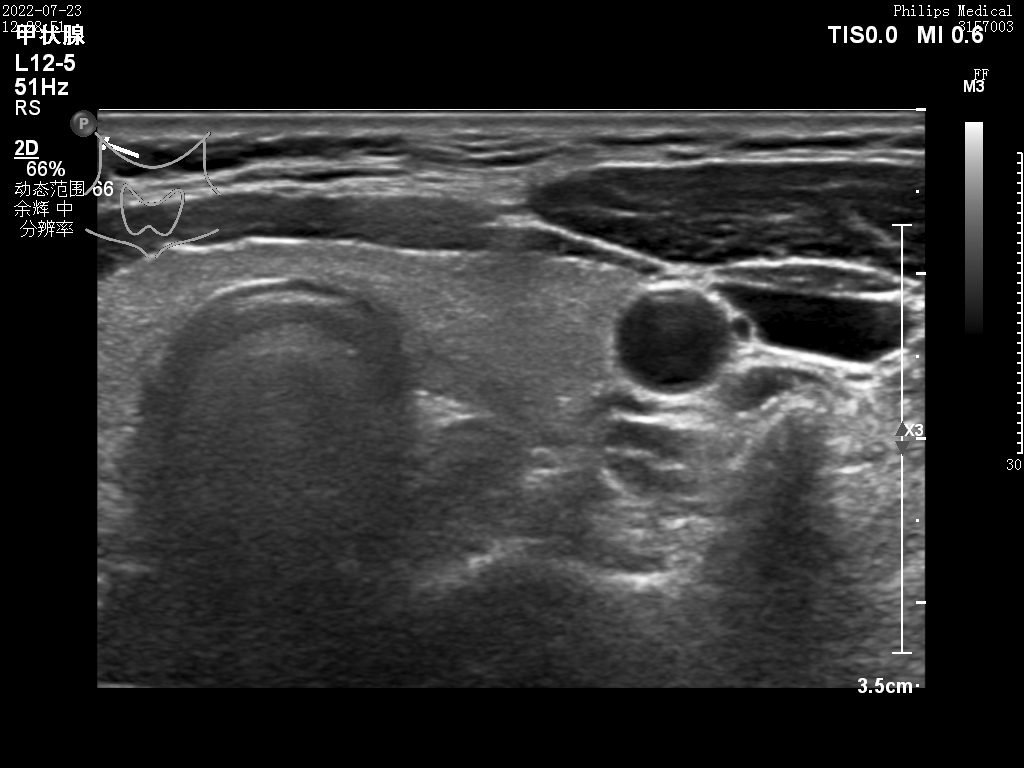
Ultrasound of the thyroid gland.
Image 1: B-mode, transverse.
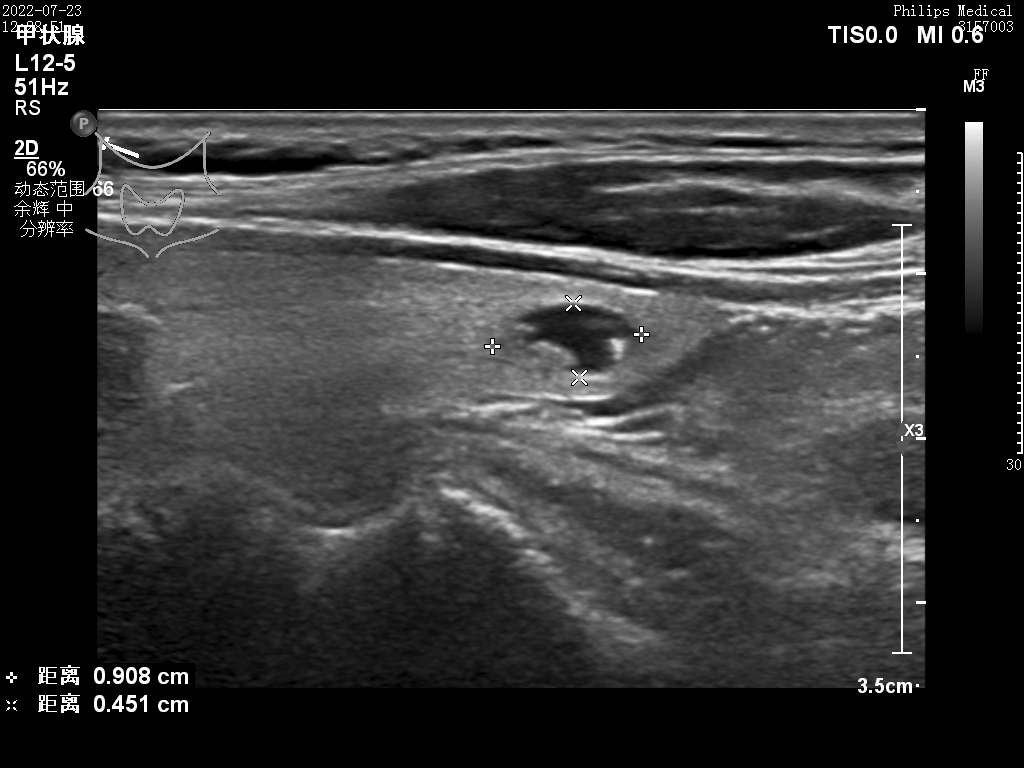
Image 2: B-mode, longitudinal, with calipers.
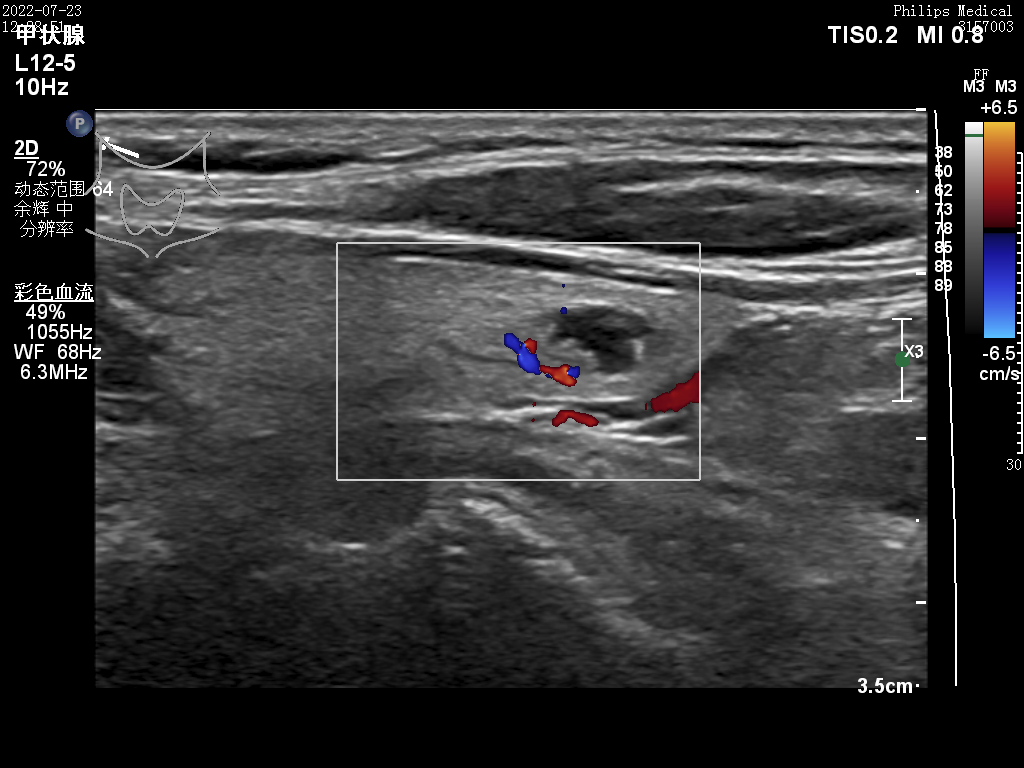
Image 3: Colour Doppler.
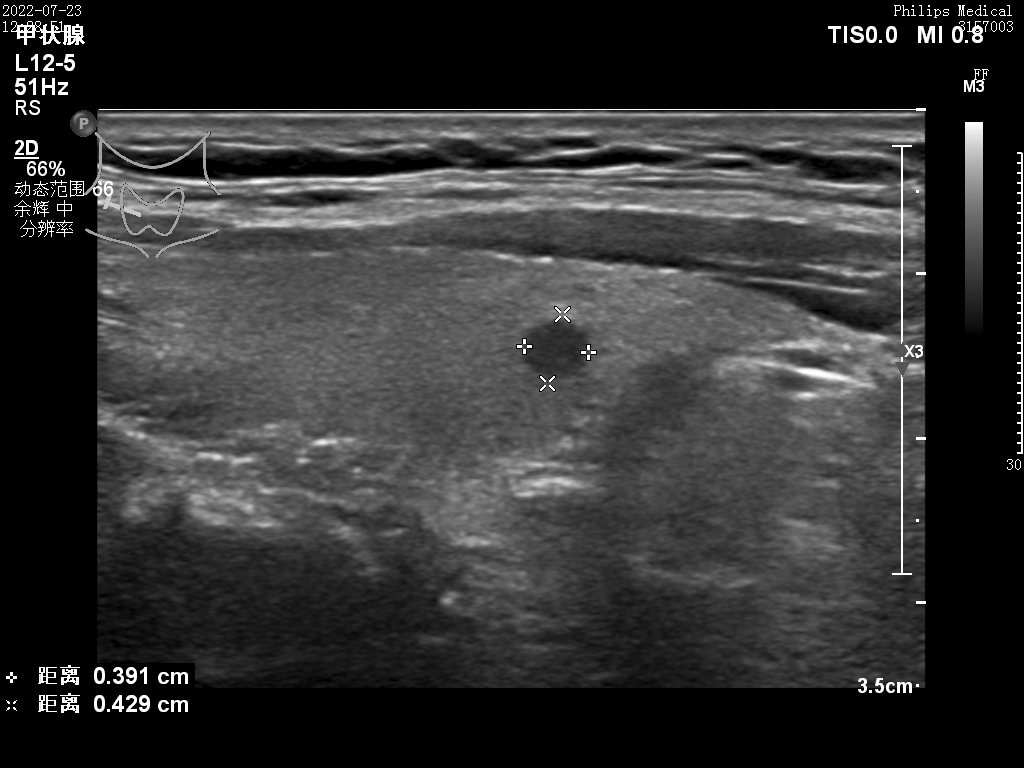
Image 4: B-mode, longitudinal, with calipers.
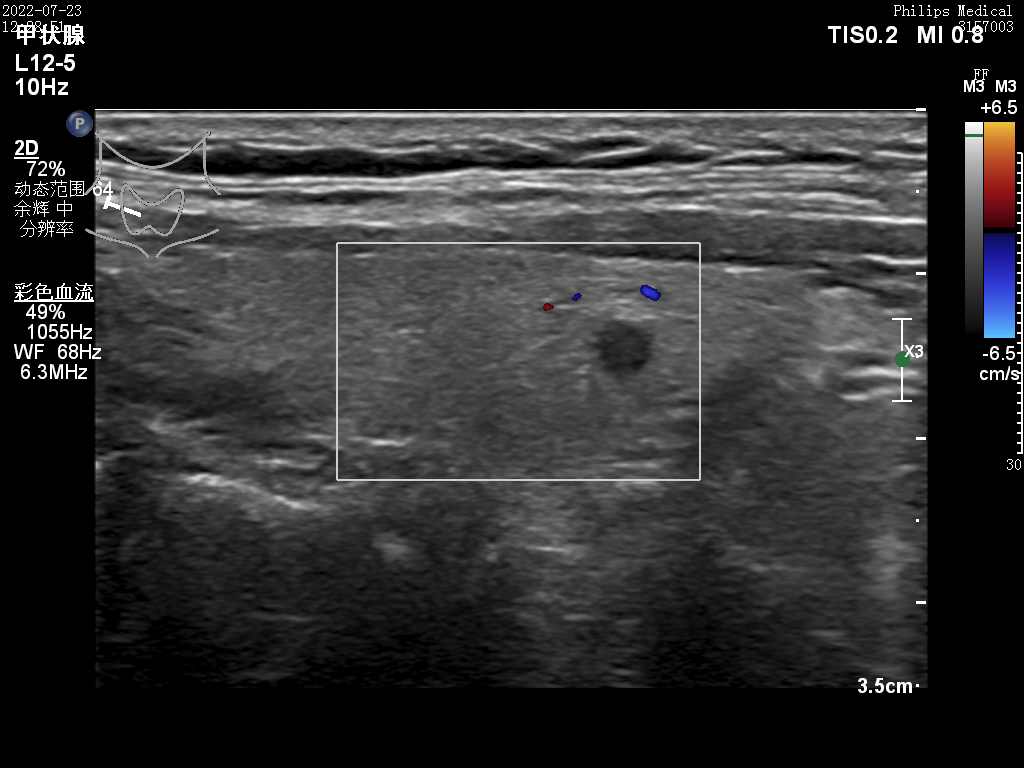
Image 5: Colour Doppler.
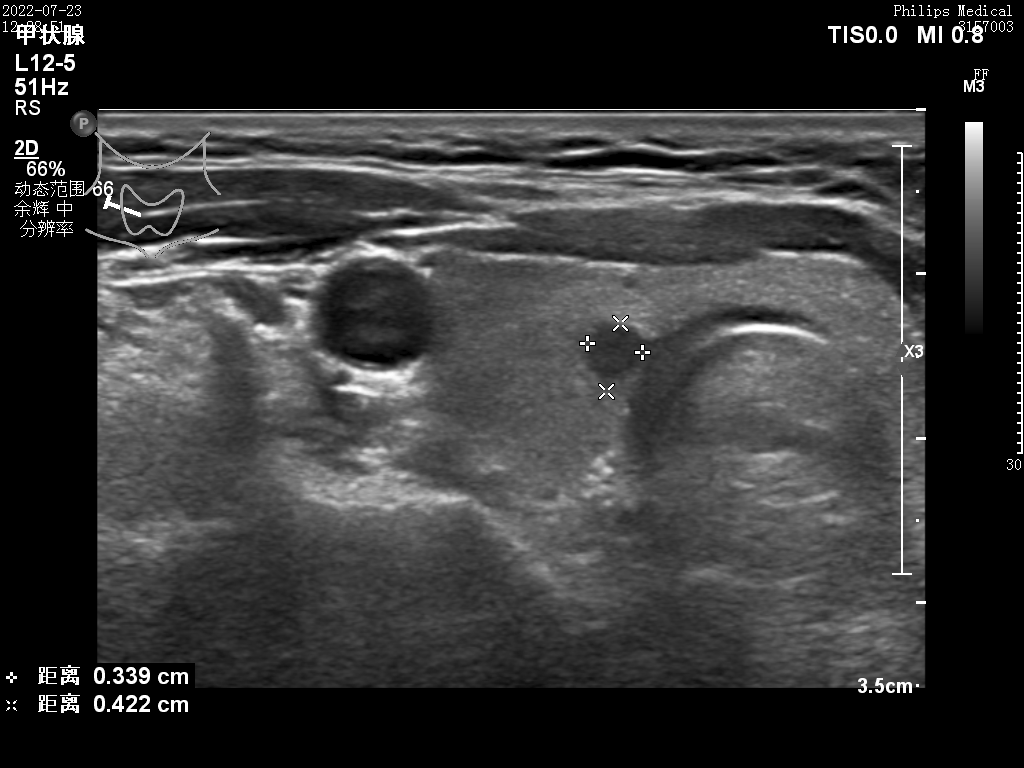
Image 6: B-mode, transverse, with calipers.
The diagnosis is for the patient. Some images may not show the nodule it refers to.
The patient had thyroid surgery, and histology showed benign disease.